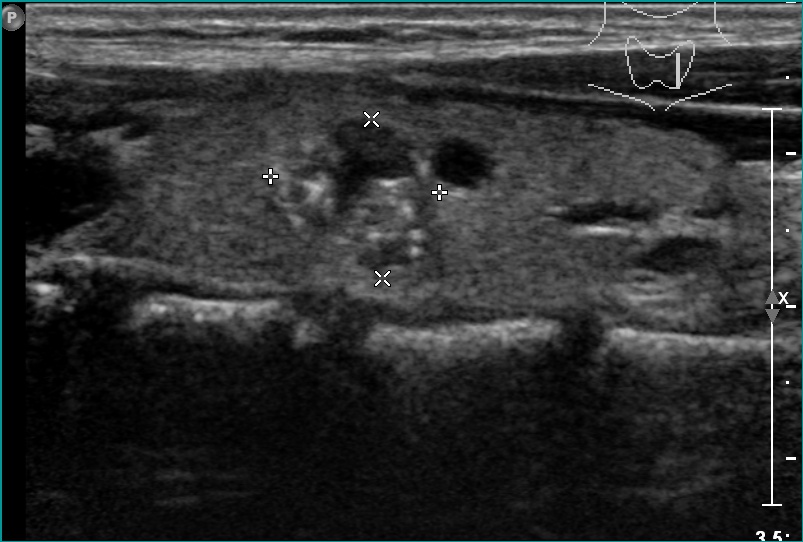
Neck ultrasound for thyroid disease.
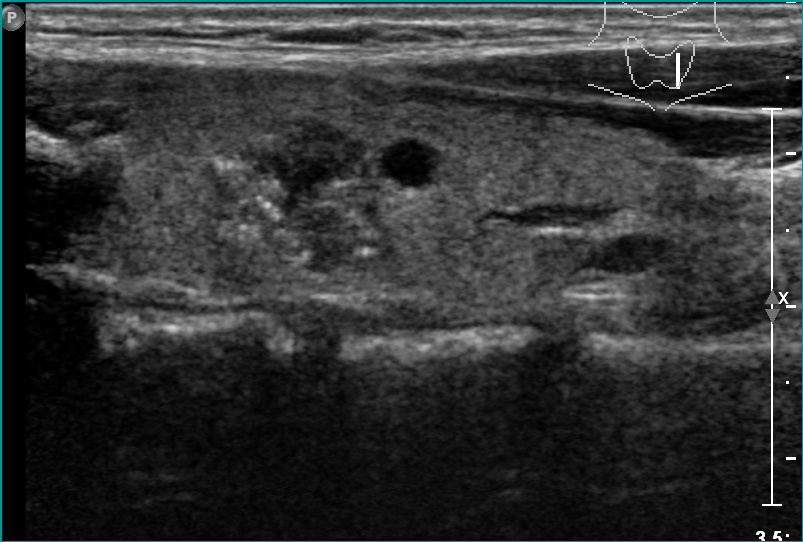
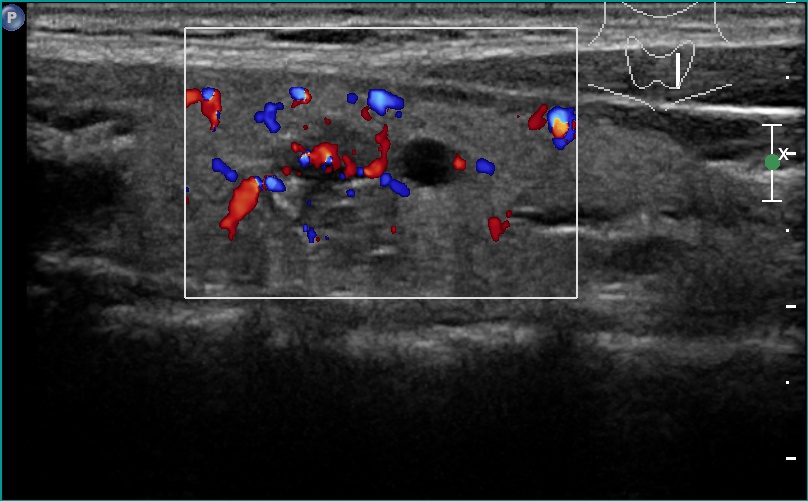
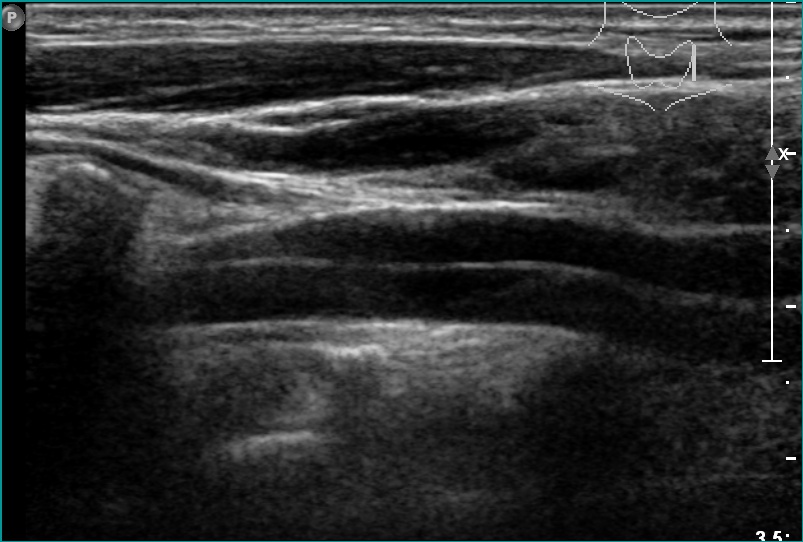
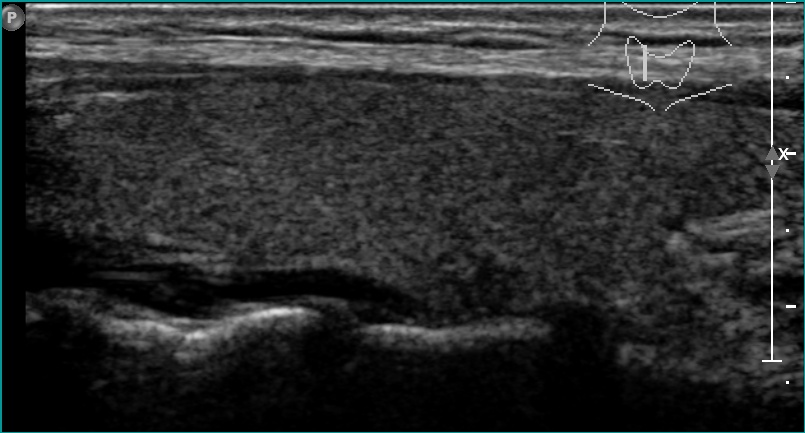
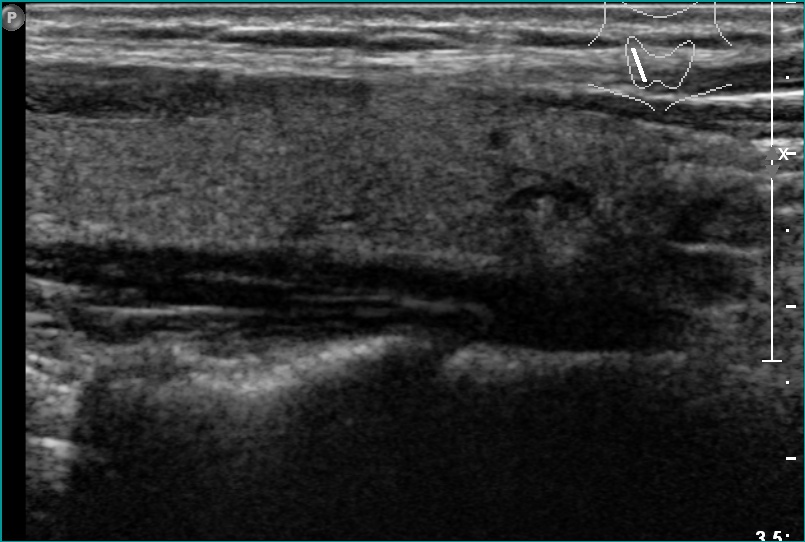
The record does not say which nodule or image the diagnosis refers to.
{"images": [{"image": 1, "mode": "B-mode", "plane": "longitudinal", "calipers": true}, {"image": 2, "mode": "B-mode", "plane": "longitudinal", "calipers": false}, {"image": 3, "mode": "colour Doppler", "plane": "longitudinal", "calipers": false}, {"image": 4, "mode": "B-mode", "plane": null, "calipers": false}, {"image": 5, "mode": "B-mode", "plane": "longitudinal", "calipers": false}, {"image": 6, "mode": "B-mode", "plane": "longitudinal", "calipers": false}], "surgical_pathology": "malignant"}